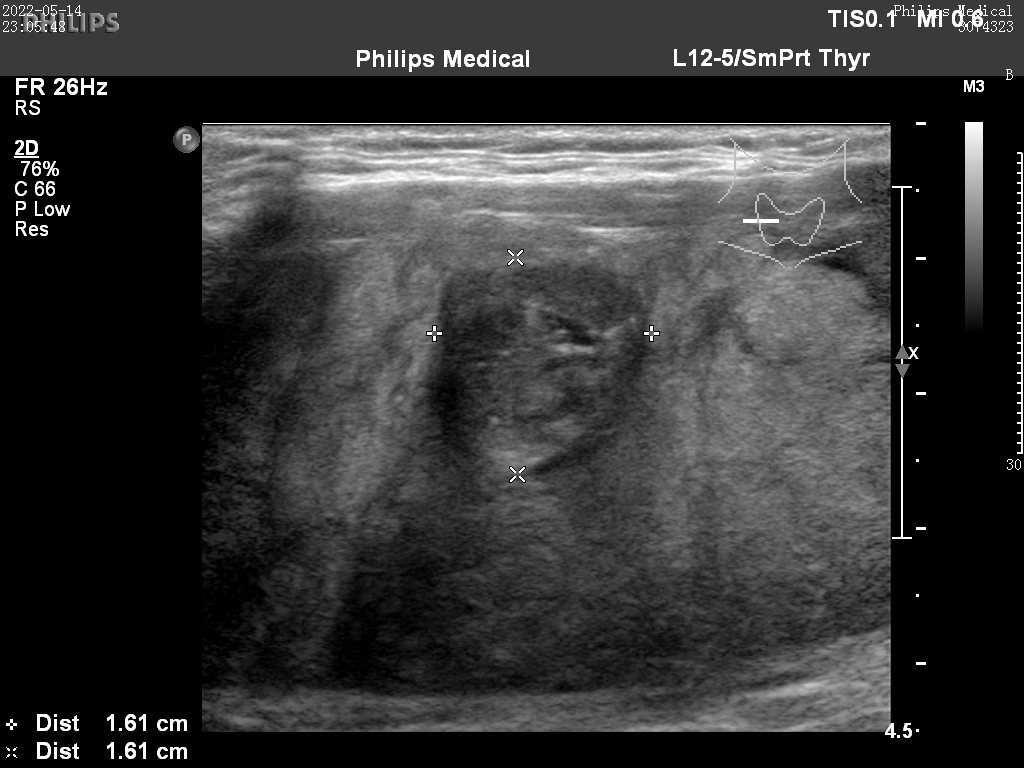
Thyroid ultrasound examination, with neck views.
Image 1: B-mode, transverse, with calipers.
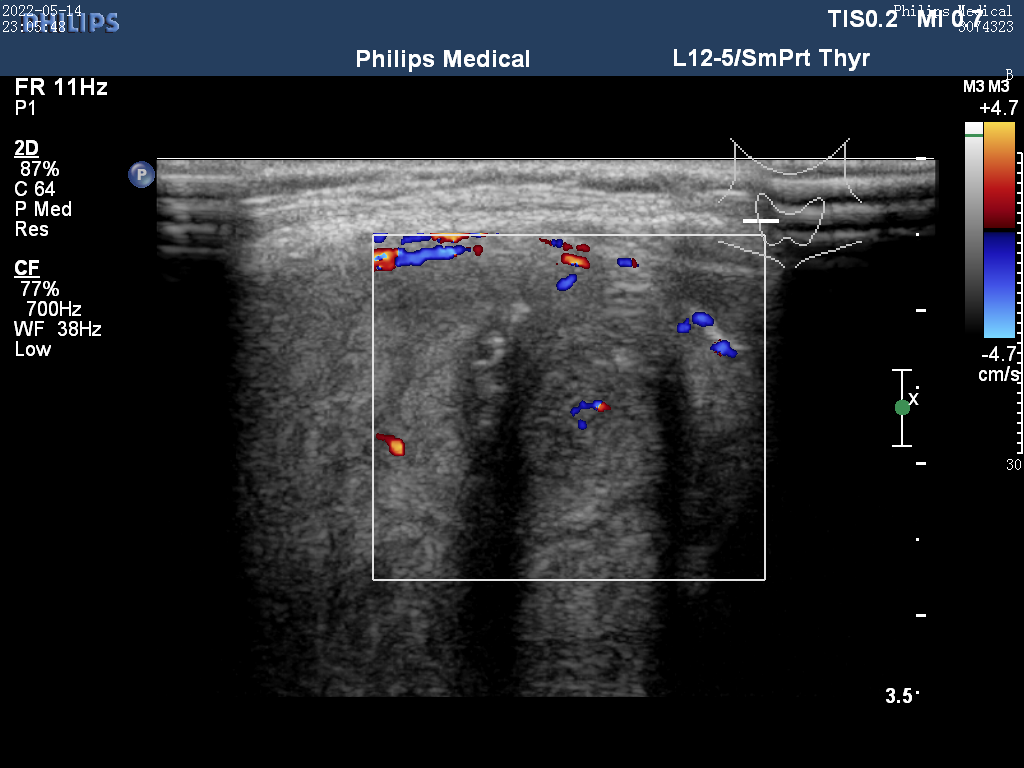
Image 2: Colour flow Doppler.
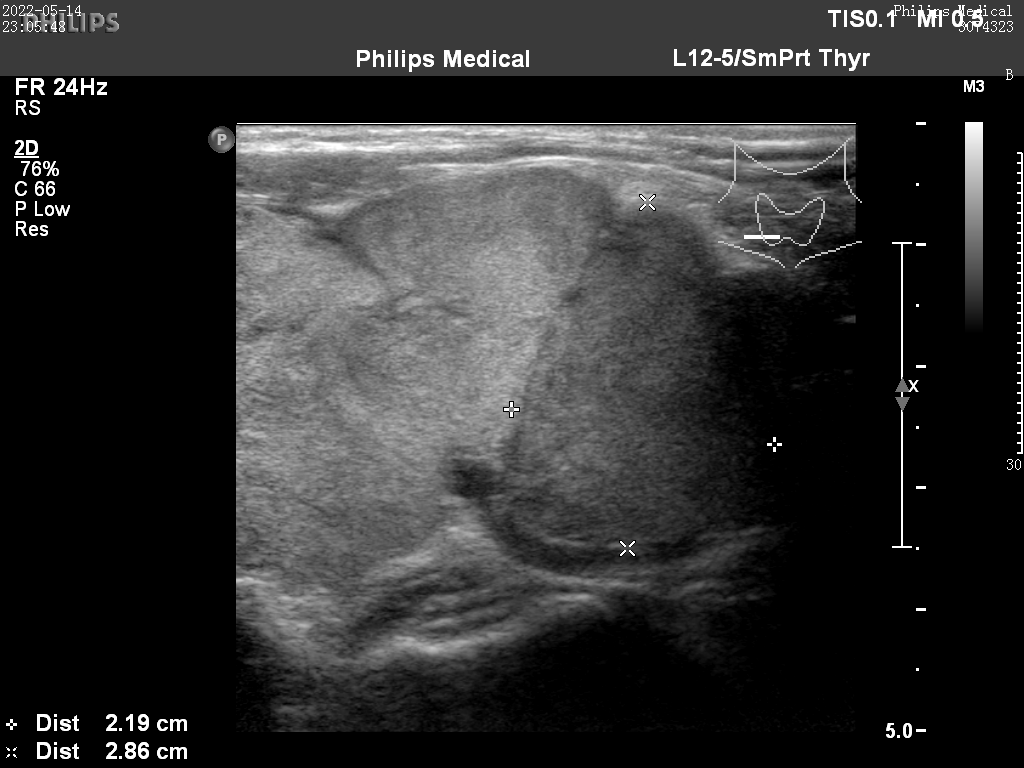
Image 3: B-mode, transverse, with calipers.
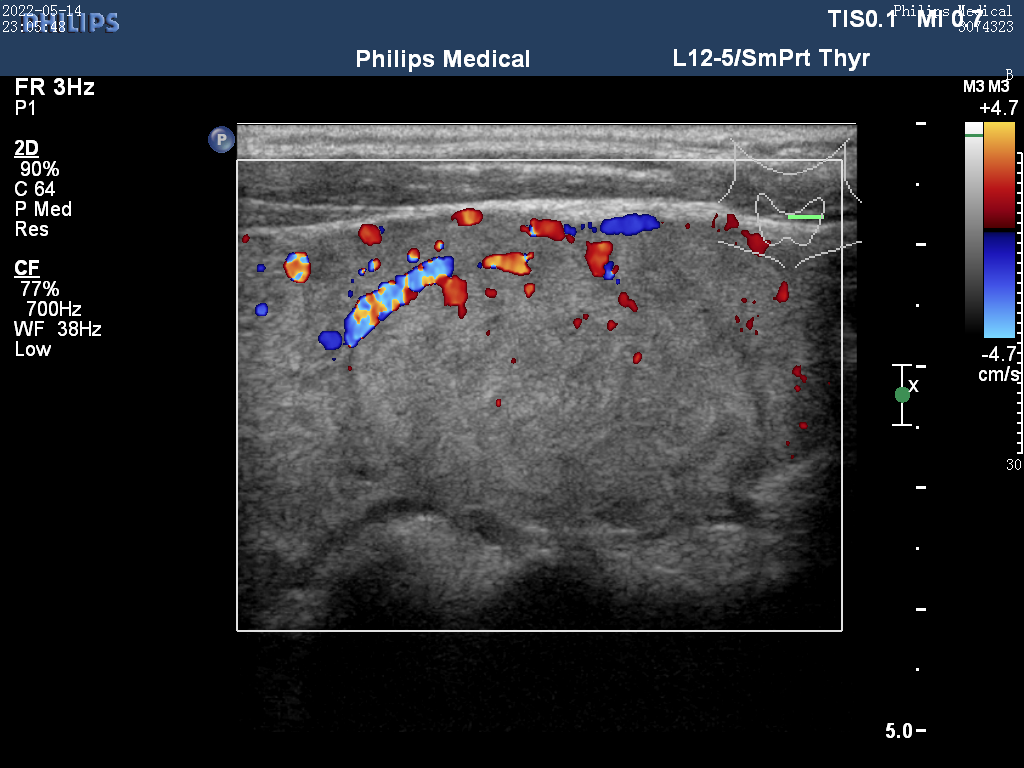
Image 4: Colour flow Doppler.
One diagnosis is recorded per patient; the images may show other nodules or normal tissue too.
Surgical histology: benign.